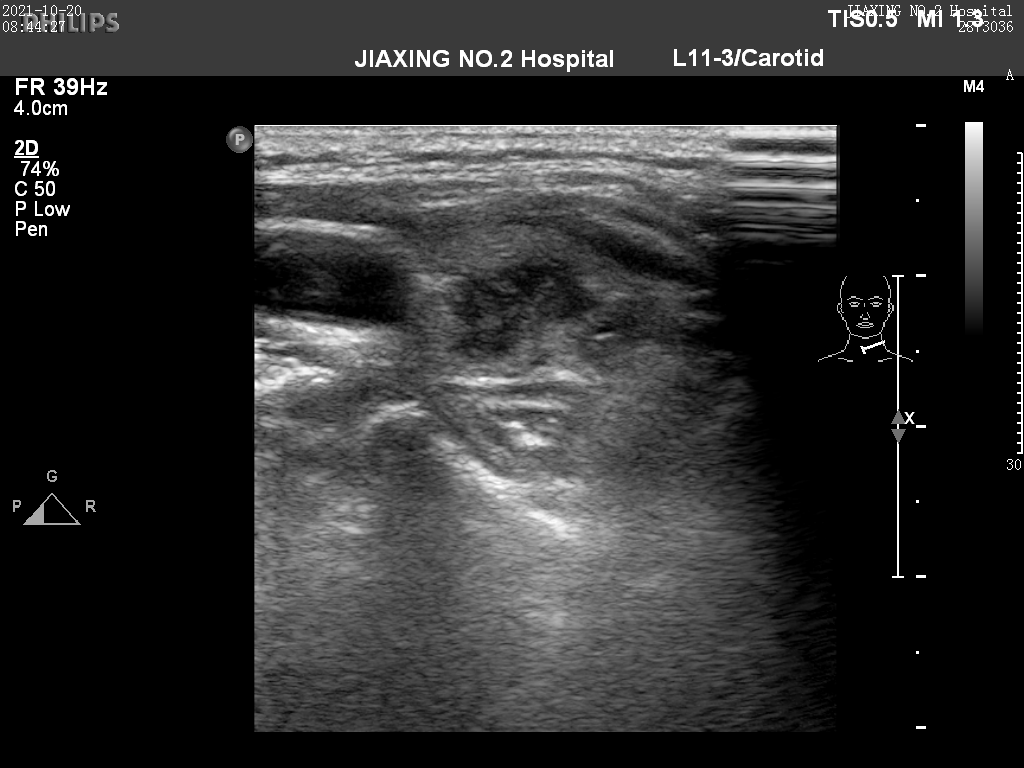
Thyroid and neck sonography.
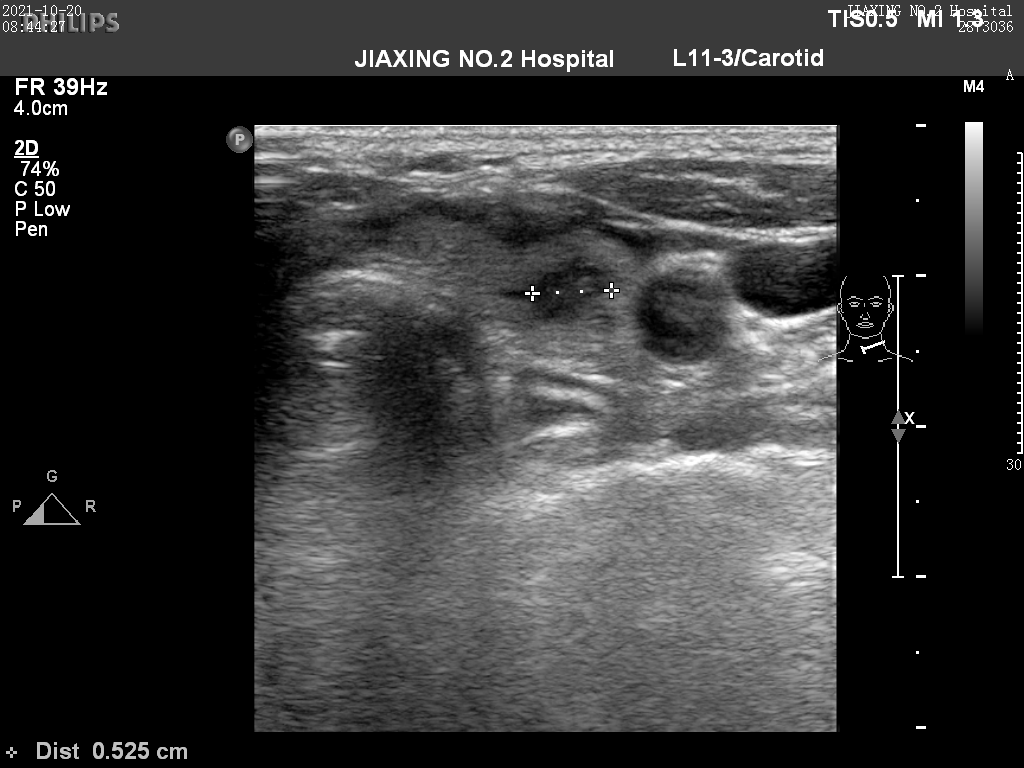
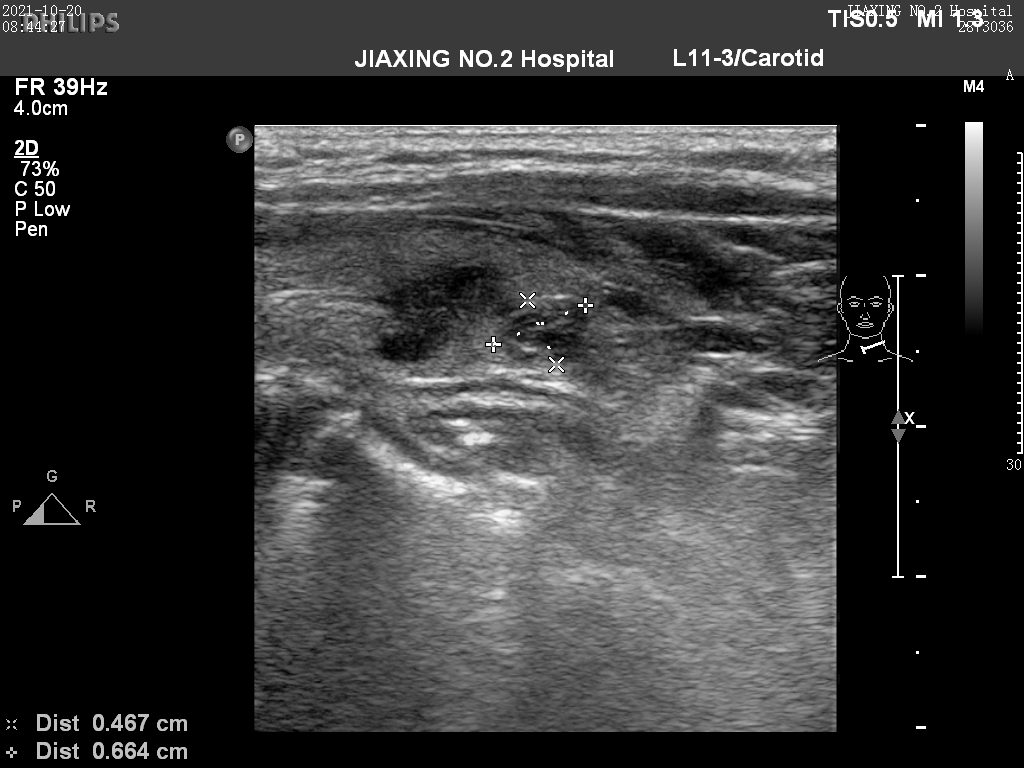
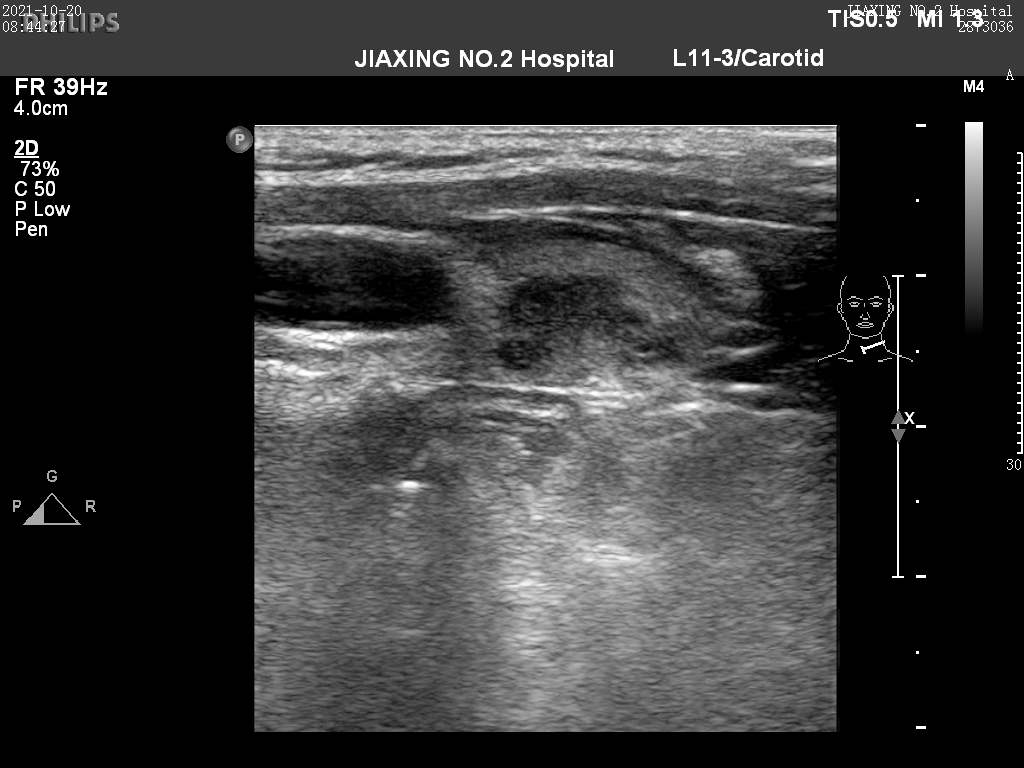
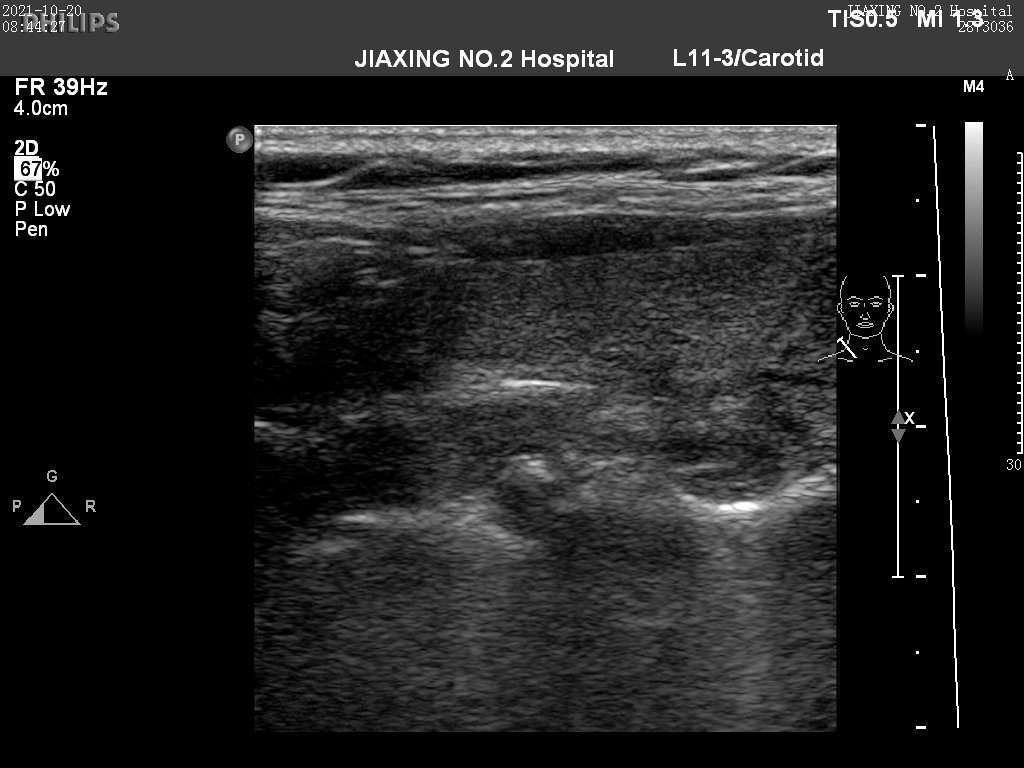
Grey-scale: all images. Transverse: image 1. Calipers on images 2 and 3.
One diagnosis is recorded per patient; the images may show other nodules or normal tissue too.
Final histological diagnosis after thyroidectomy: malignant.